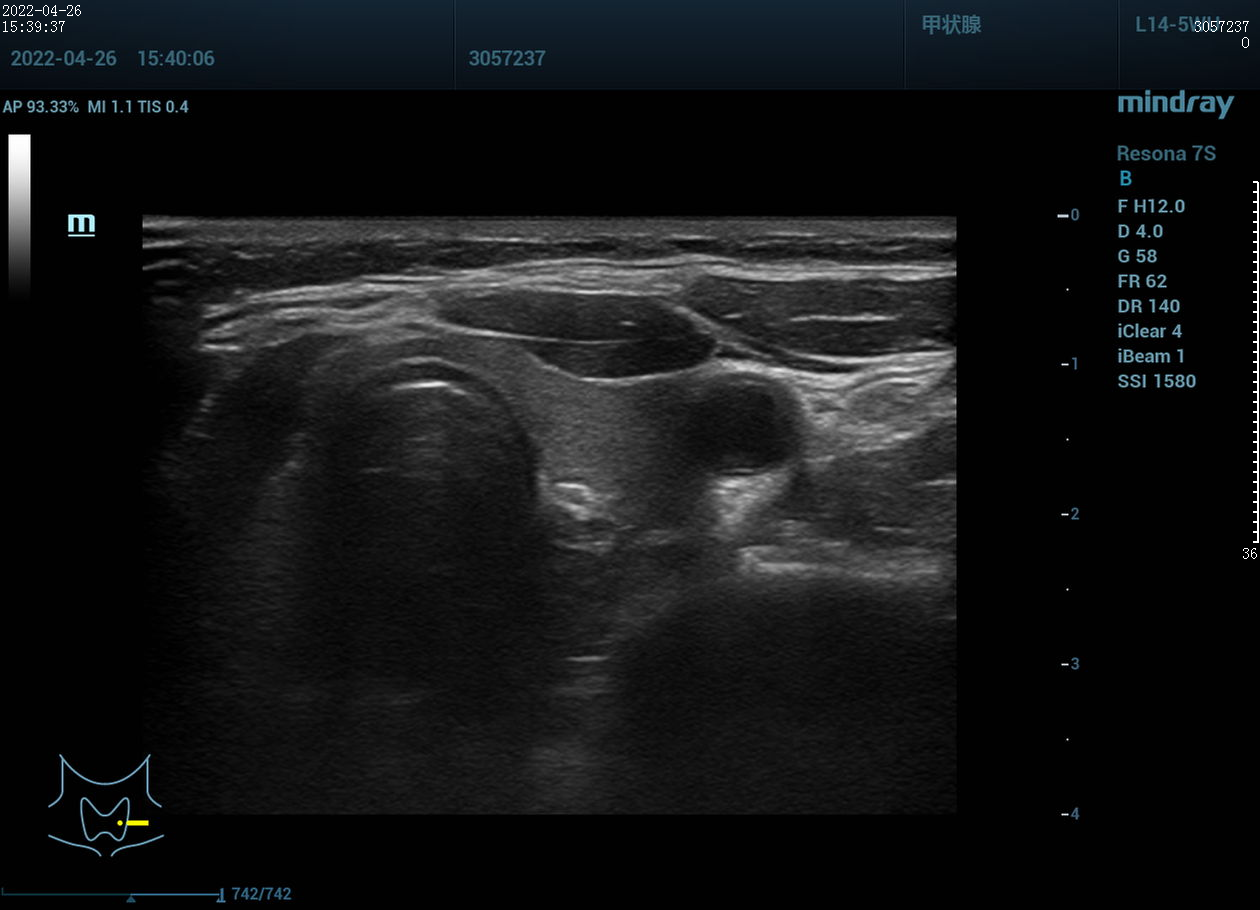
Ultrasound of the thyroid and neck.
Image 1: Grey-scale, transverse.
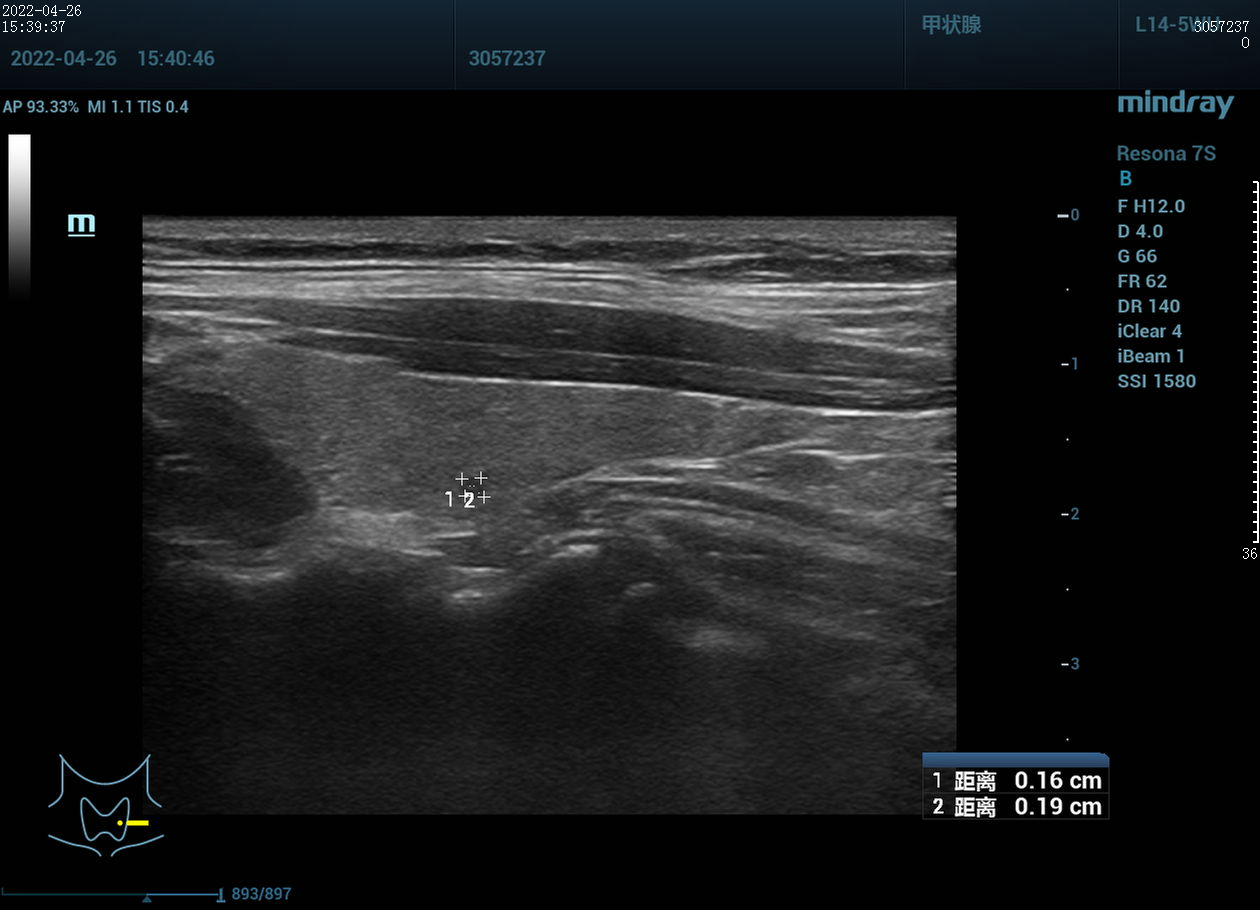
Image 2: Grey-scale, calipers placed.
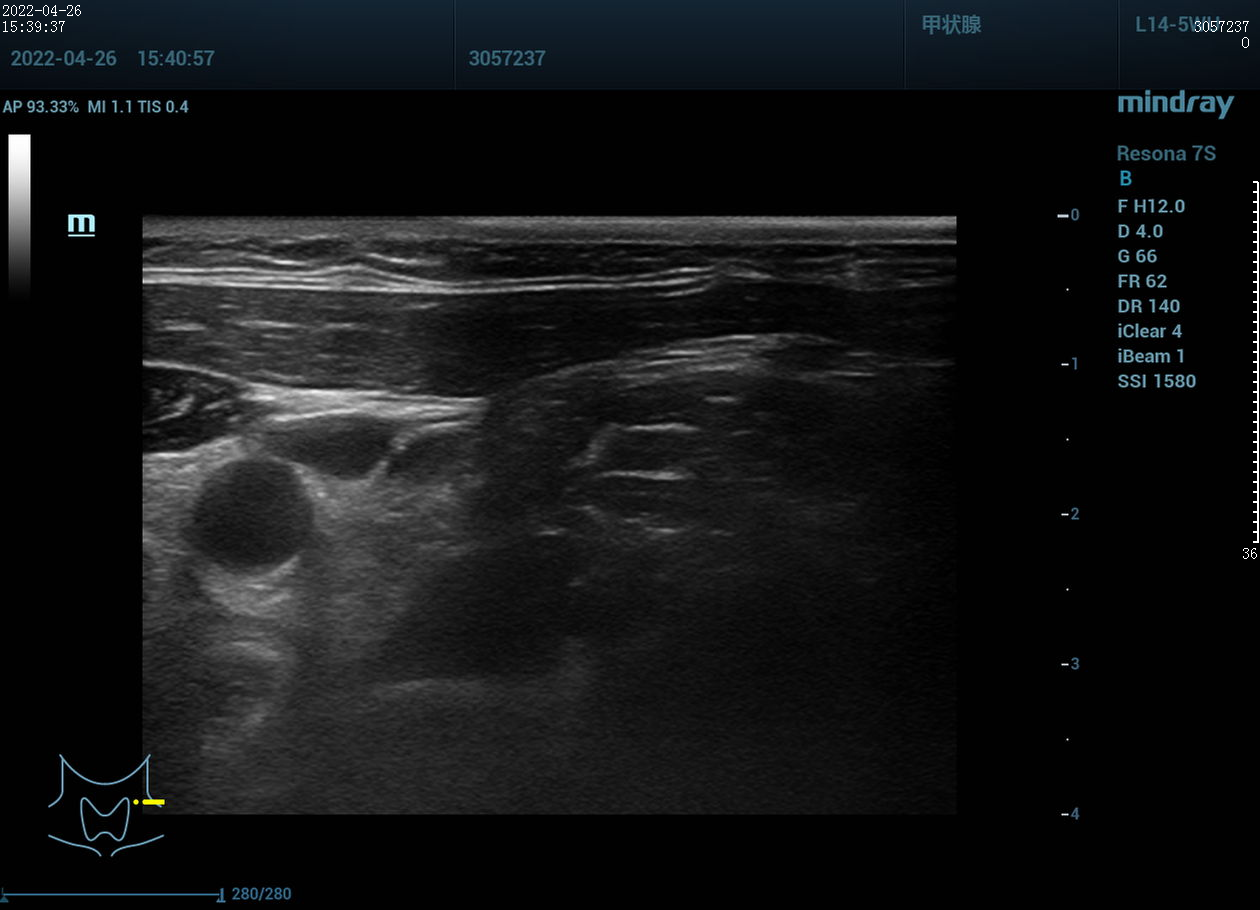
Image 3: Grey-scale.
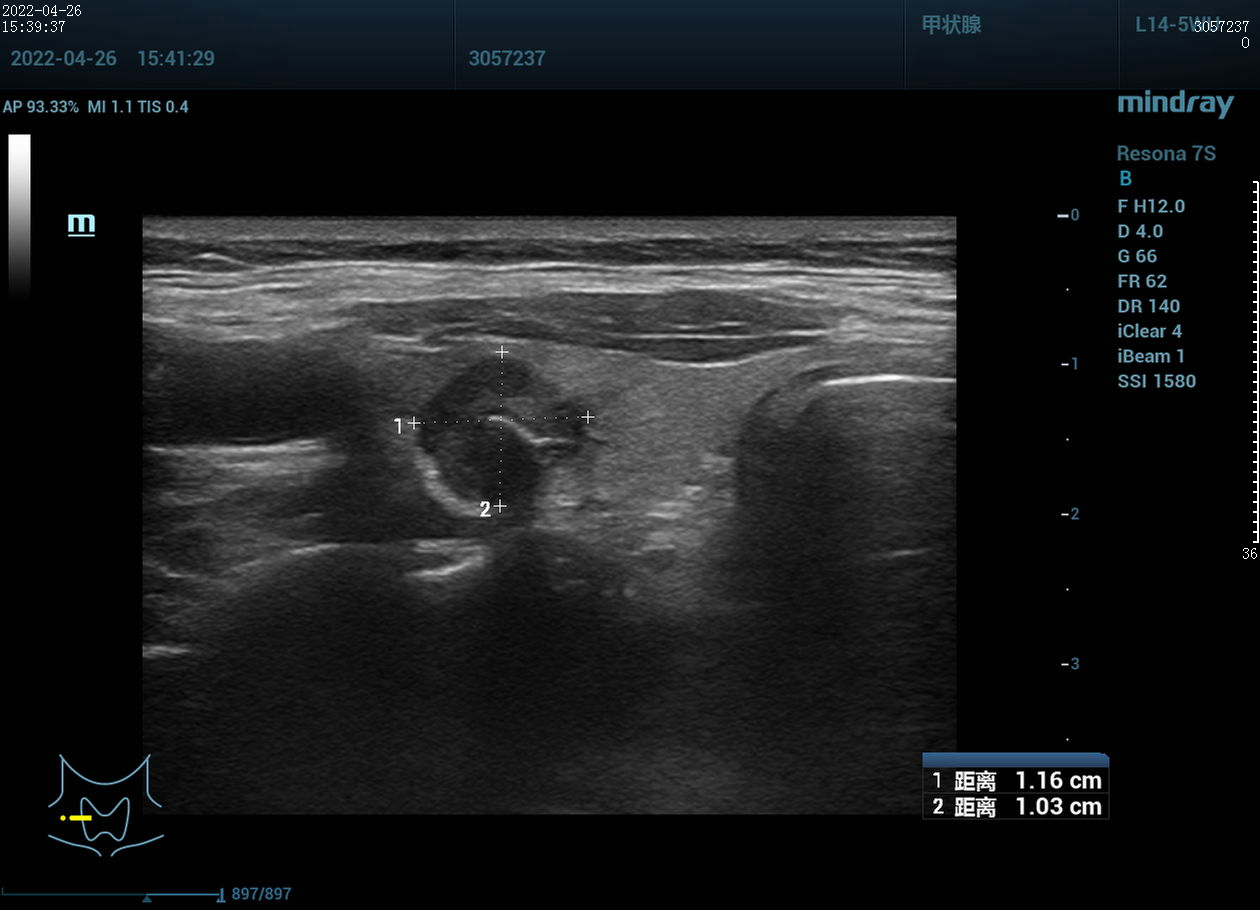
Image 4: Grey-scale, transverse, calipers placed.
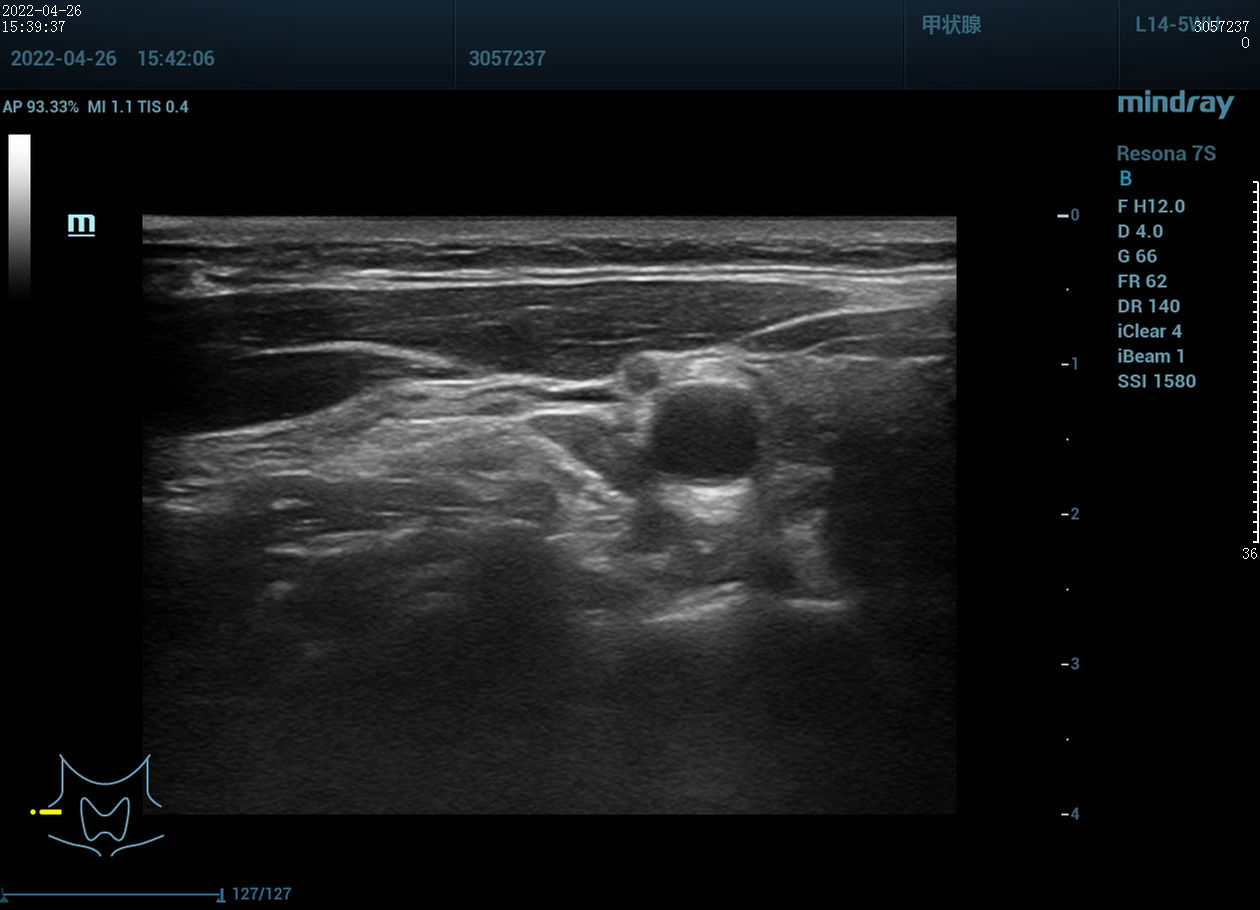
Image 5: Grey-scale.
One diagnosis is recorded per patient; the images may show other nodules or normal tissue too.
The patient had thyroid surgery, and histology showed a malignant tumour.